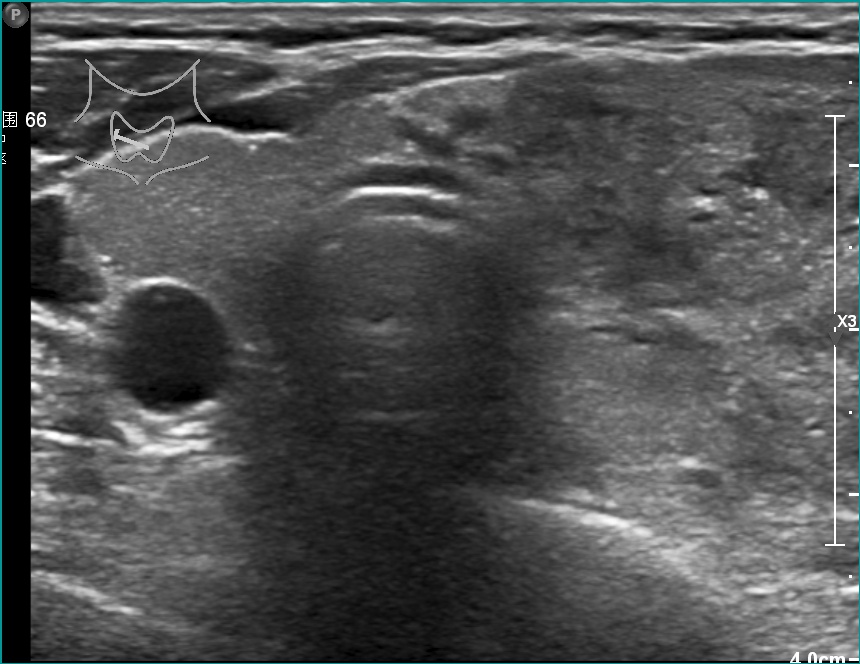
Ultrasound of the thyroid and neck.
Image 1: Grey-scale, transverse.
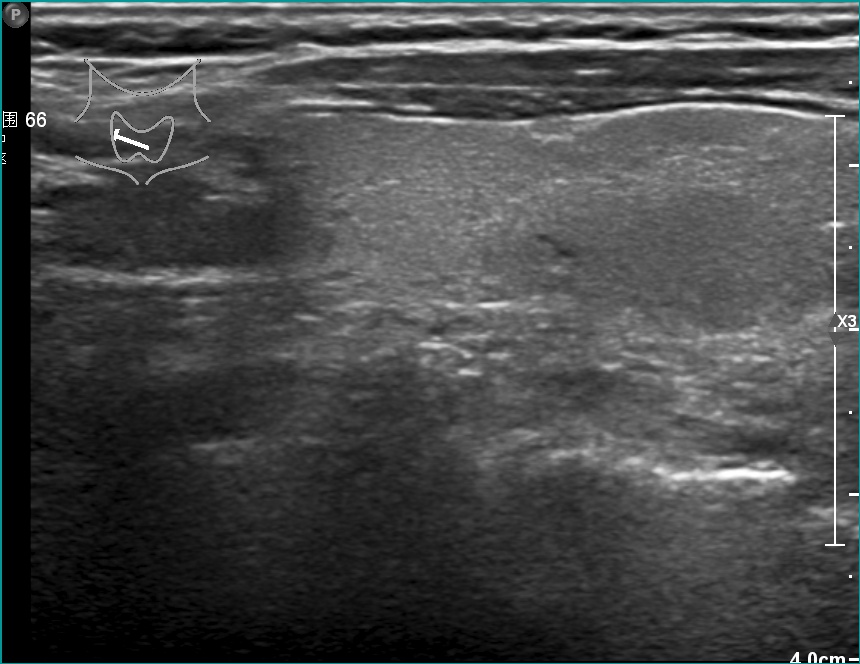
Image 2: Grey-scale.
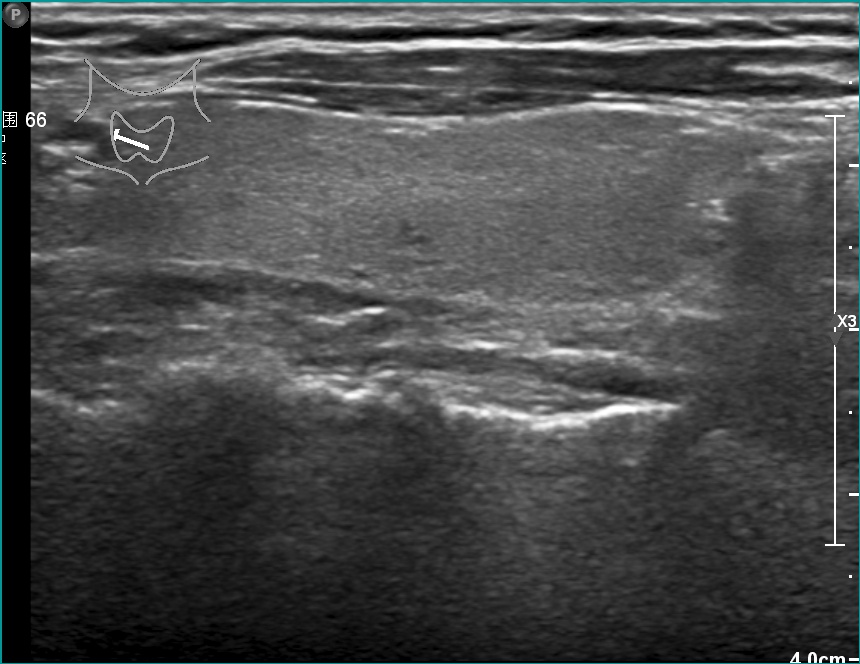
Image 3: Grey-scale.
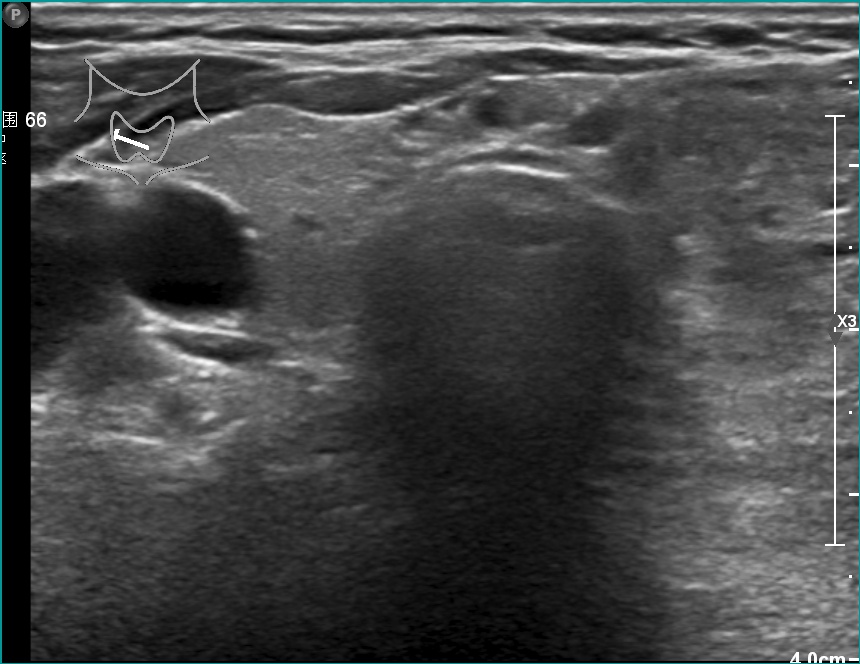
Image 4: Grey-scale, transverse.
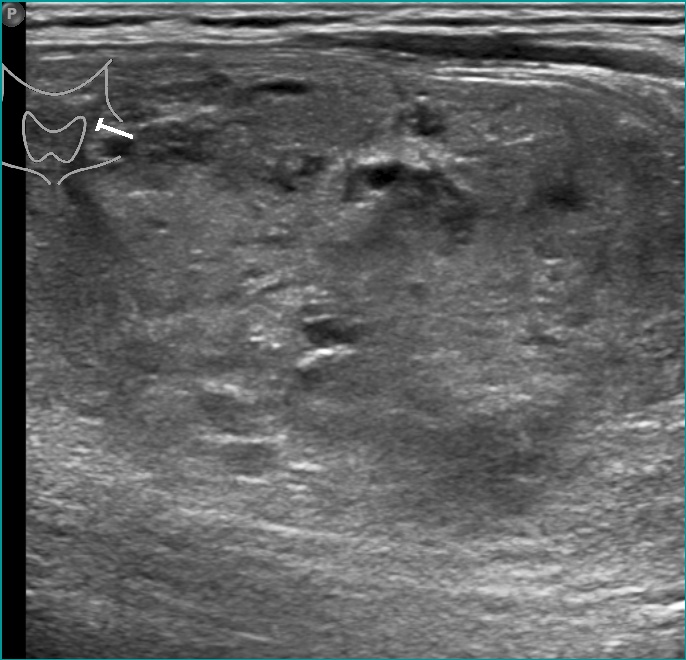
Image 5: Grey-scale.
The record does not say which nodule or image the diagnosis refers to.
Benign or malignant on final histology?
Benign.